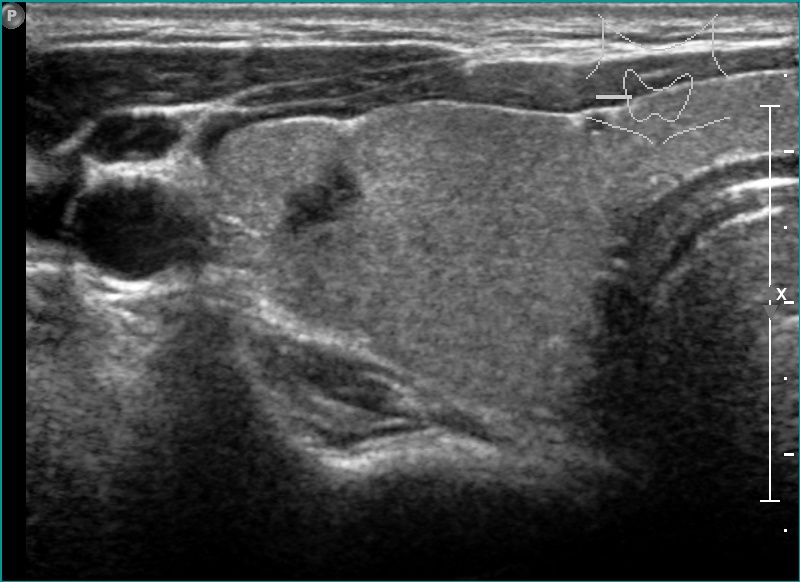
Thyroid ultrasound examination, with neck views.
Image 1: B-mode, transverse.
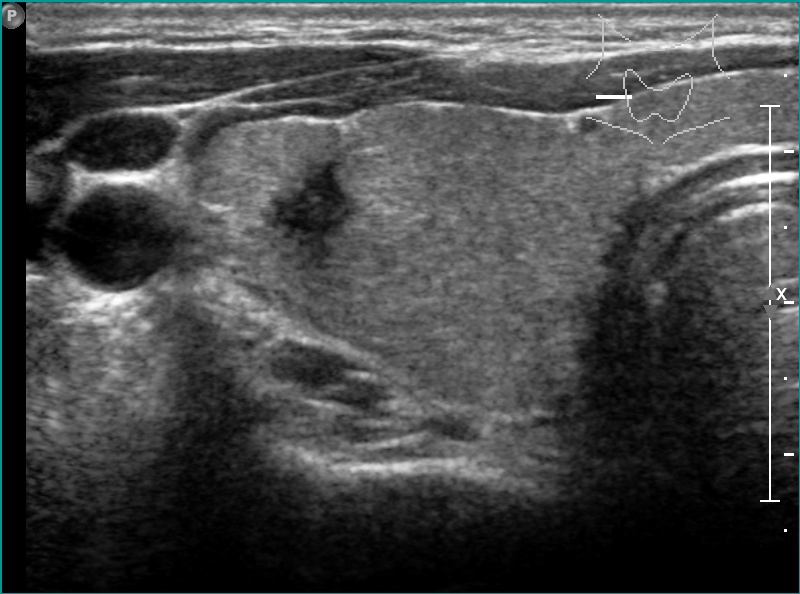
Image 2: B-mode, transverse.
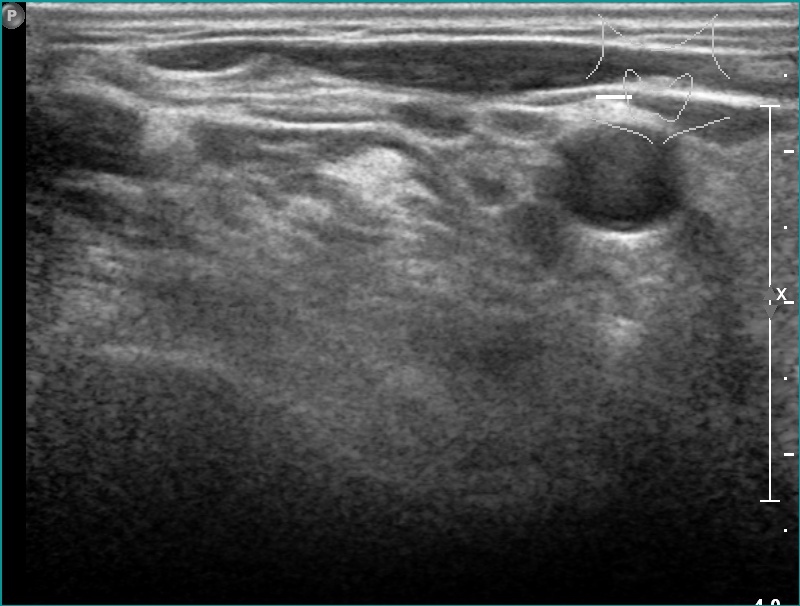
Image 3: B-mode.
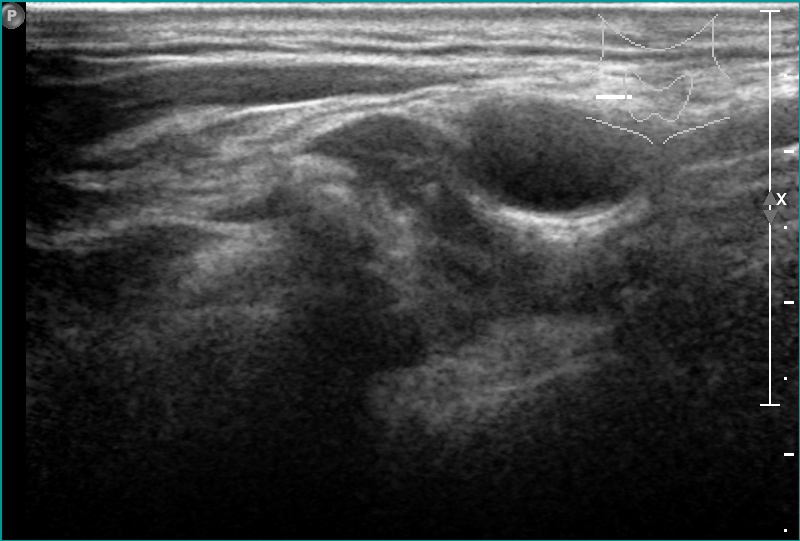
Image 4: B-mode.
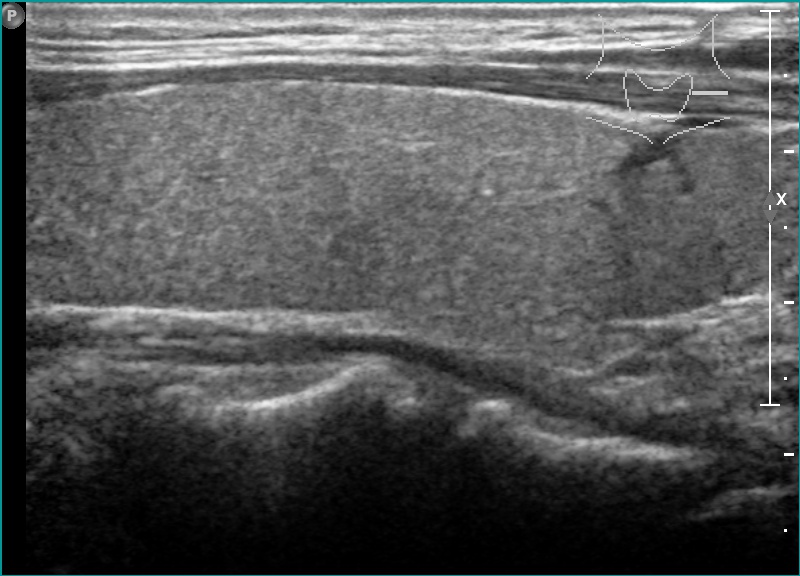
Image 5: B-mode.
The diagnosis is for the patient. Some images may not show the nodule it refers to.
The thyroid tissue removed at surgery was malignant on histology.